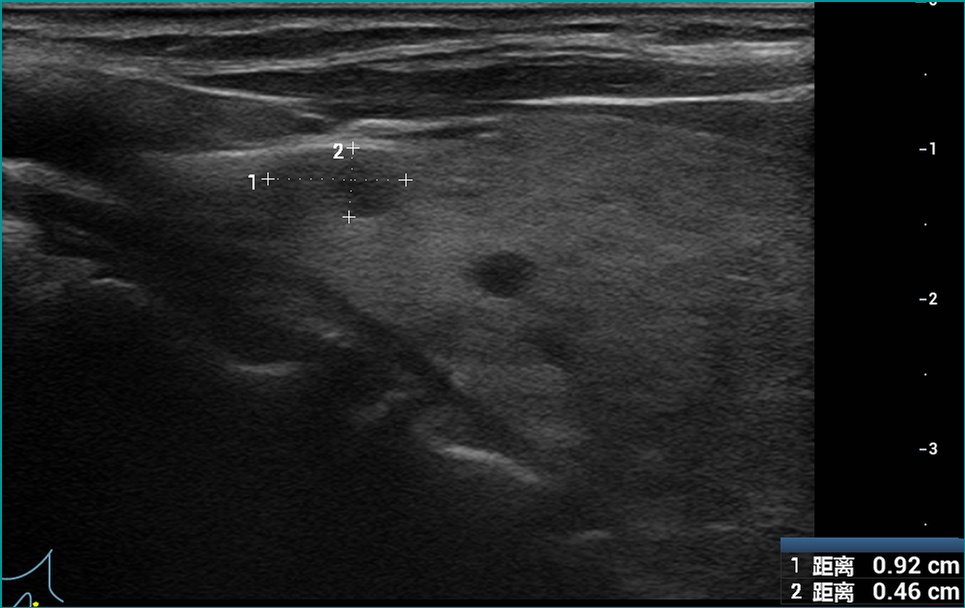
Ultrasound of the thyroid and neck.
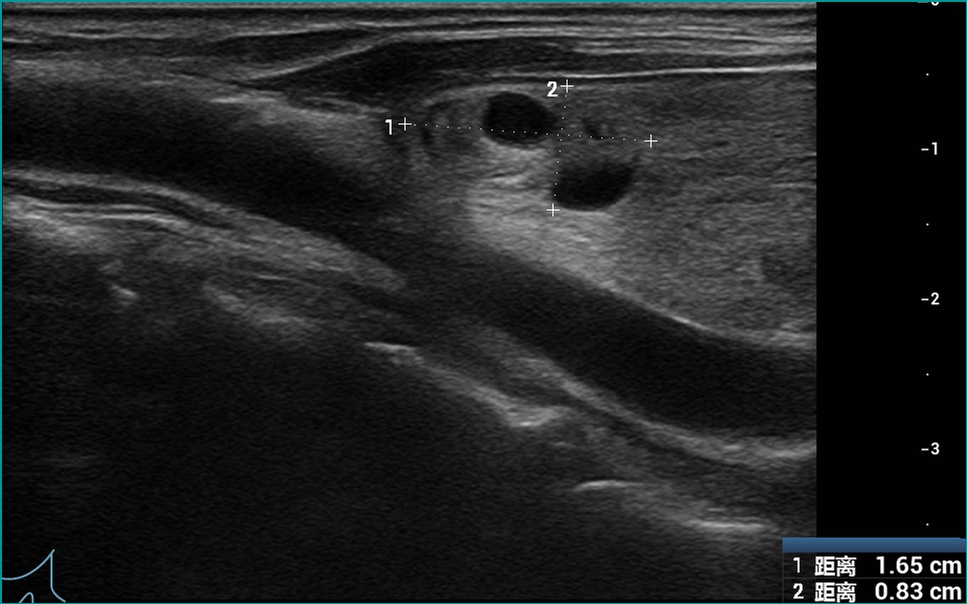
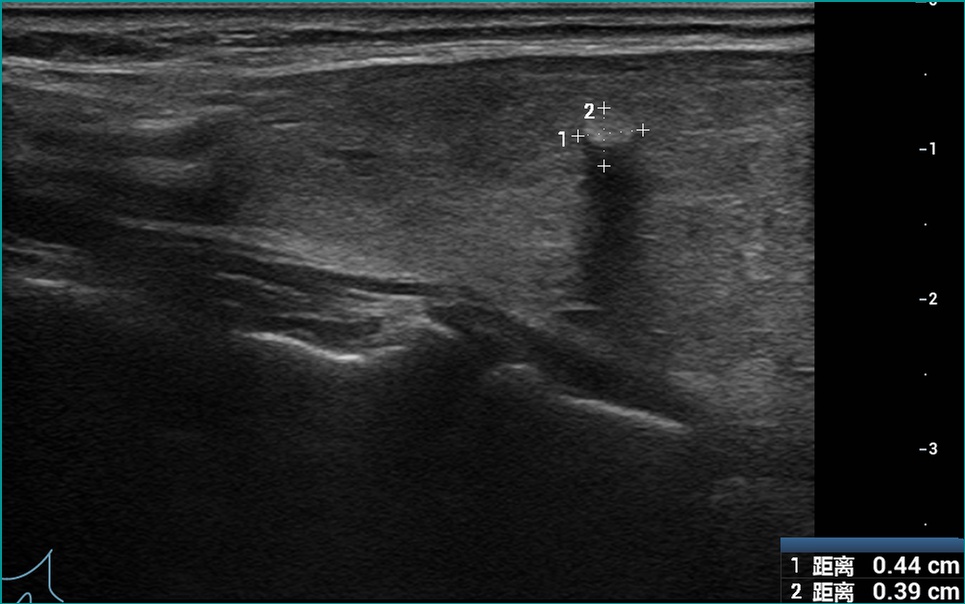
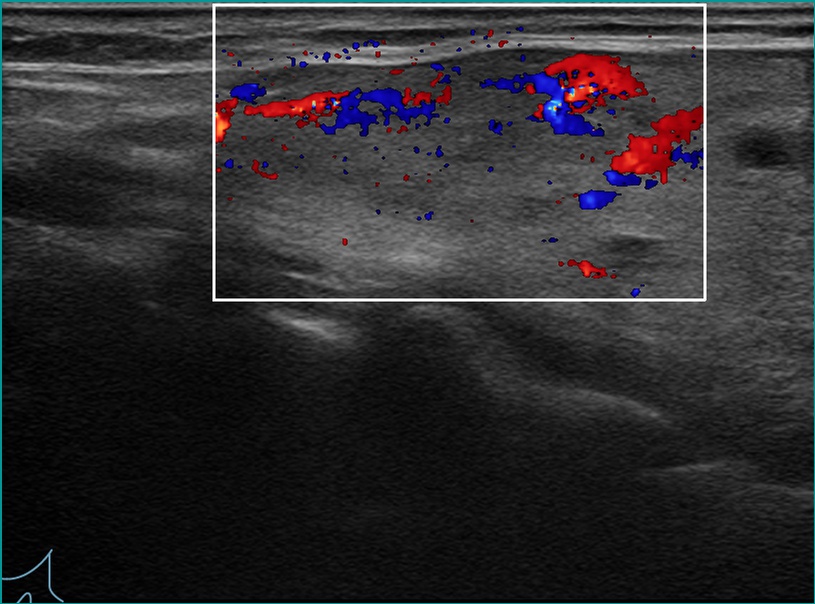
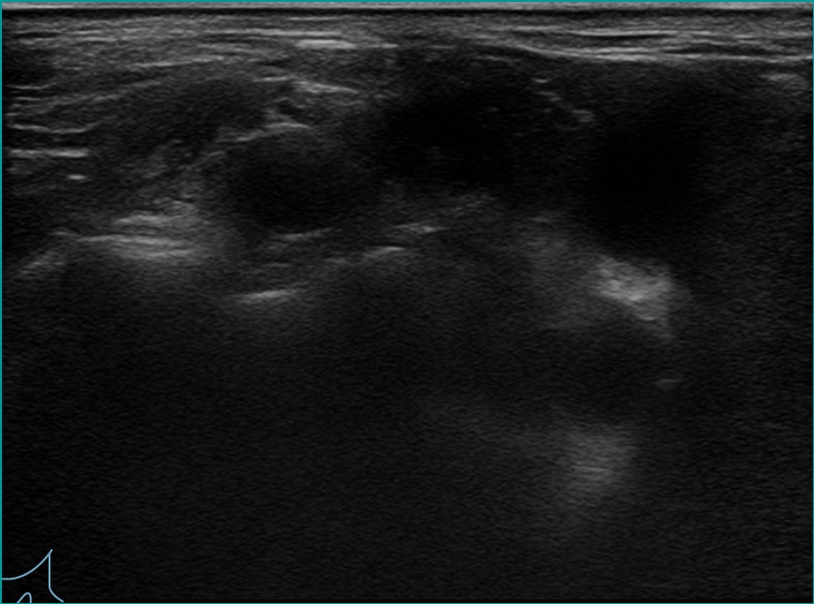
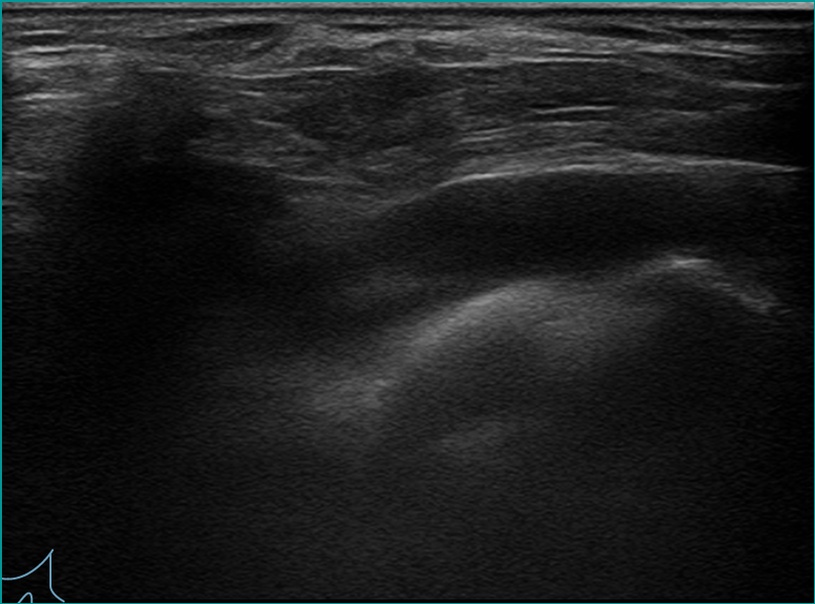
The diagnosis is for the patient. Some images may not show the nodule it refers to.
{"images": [{"image": 1, "mode": "B-mode", "plane": null, "calipers": true}, {"image": 2, "mode": "B-mode", "plane": "longitudinal", "calipers": true}, {"image": 3, "mode": "B-mode", "plane": "longitudinal", "calipers": true}, {"image": 4, "mode": "colour Doppler", "plane": "longitudinal", "calipers": false}, {"image": 5, "mode": "B-mode", "plane": null, "calipers": false}, {"image": 6, "mode": "B-mode", "plane": null, "calipers": false}], "surgical_pathology": "benign"}